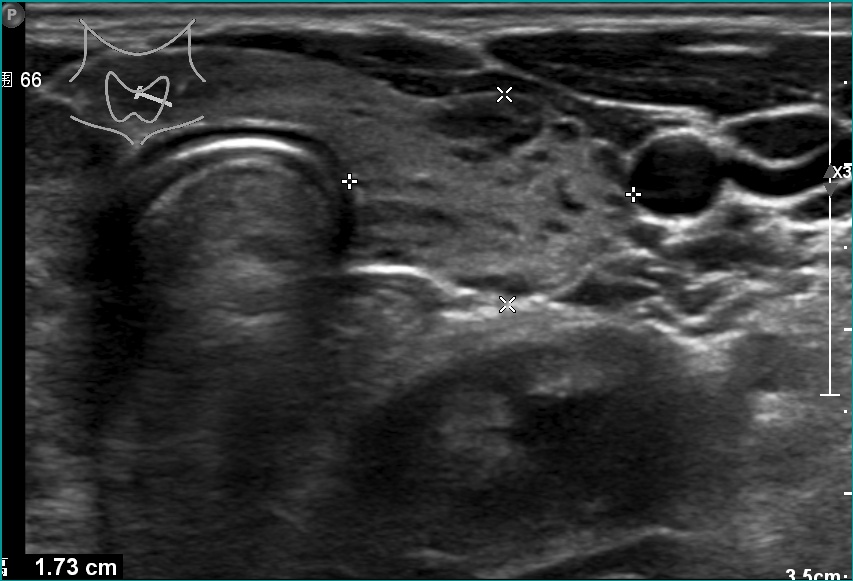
Ultrasound of the thyroid gland.
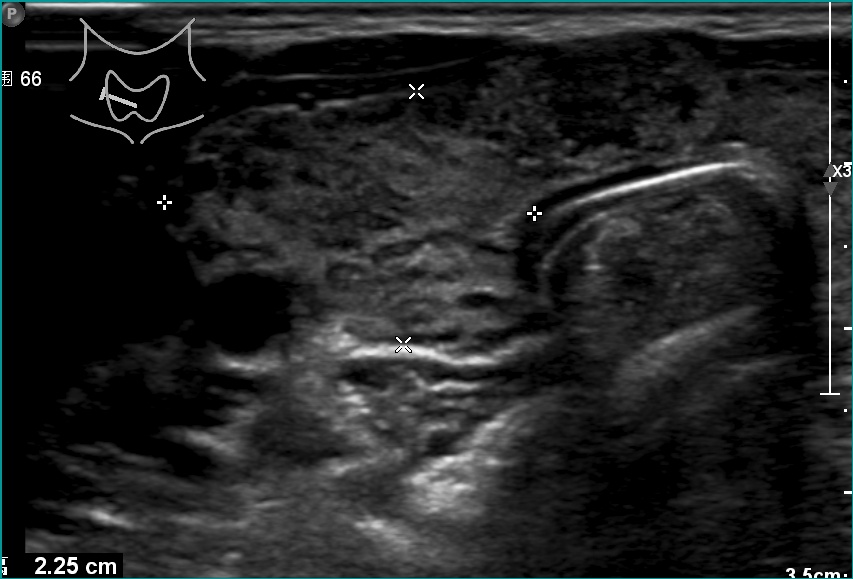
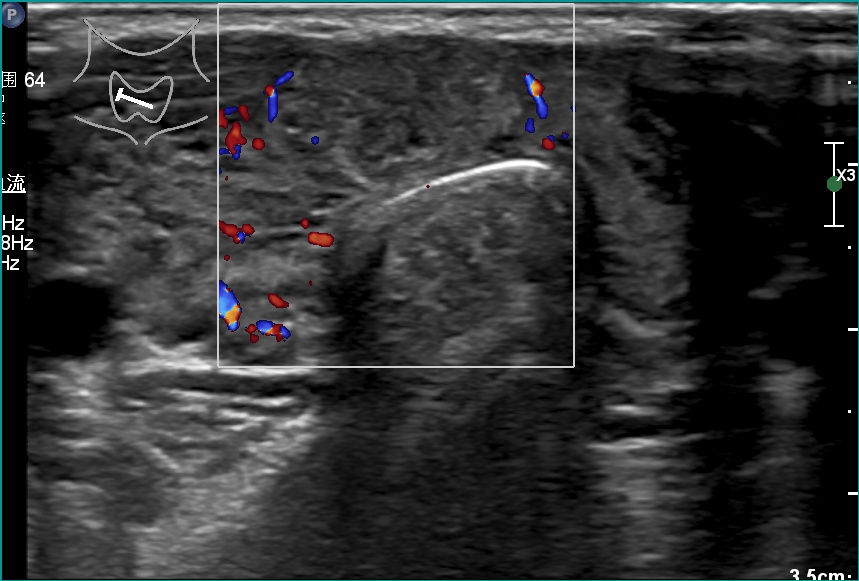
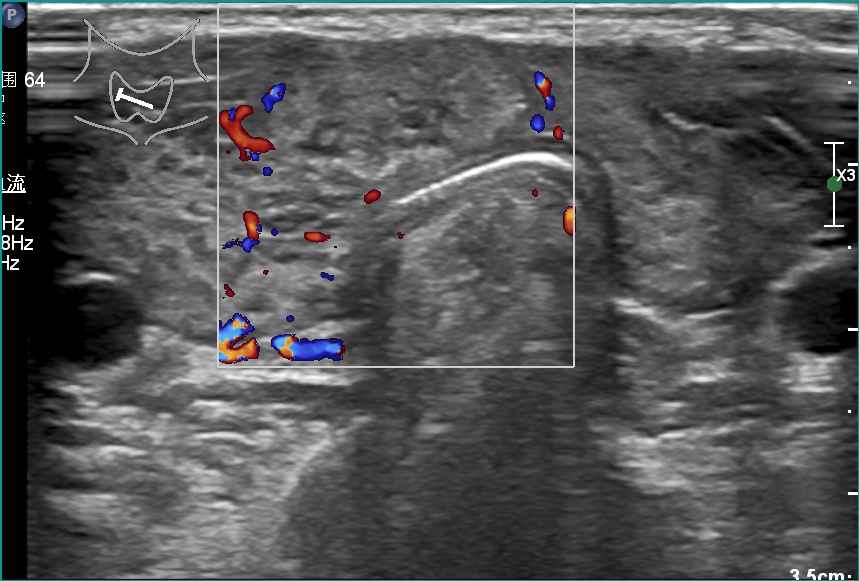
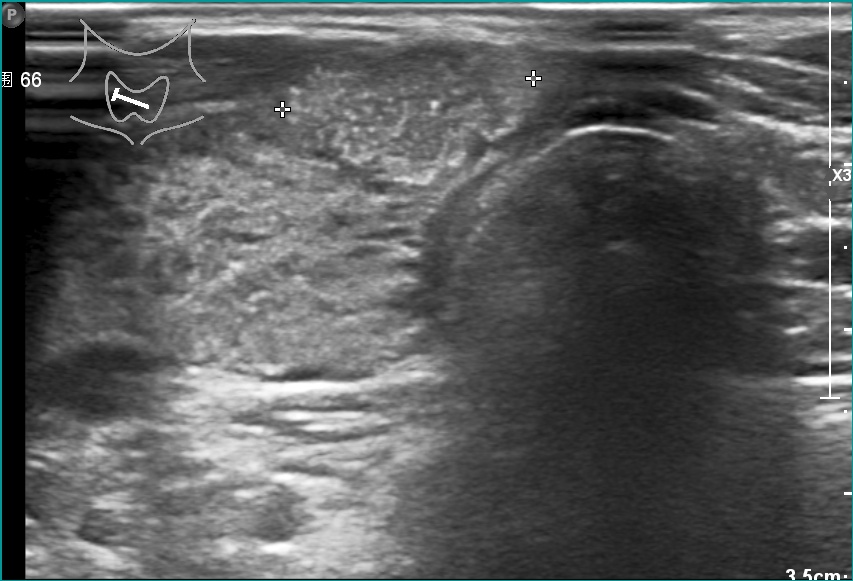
Grey-scale: images 1, 2 and 5. Colour Doppler: images 3 and 4. Transverse: all images. Calipers are placed on images 1, 2 and 5.
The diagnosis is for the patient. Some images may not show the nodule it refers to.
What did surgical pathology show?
Malignant.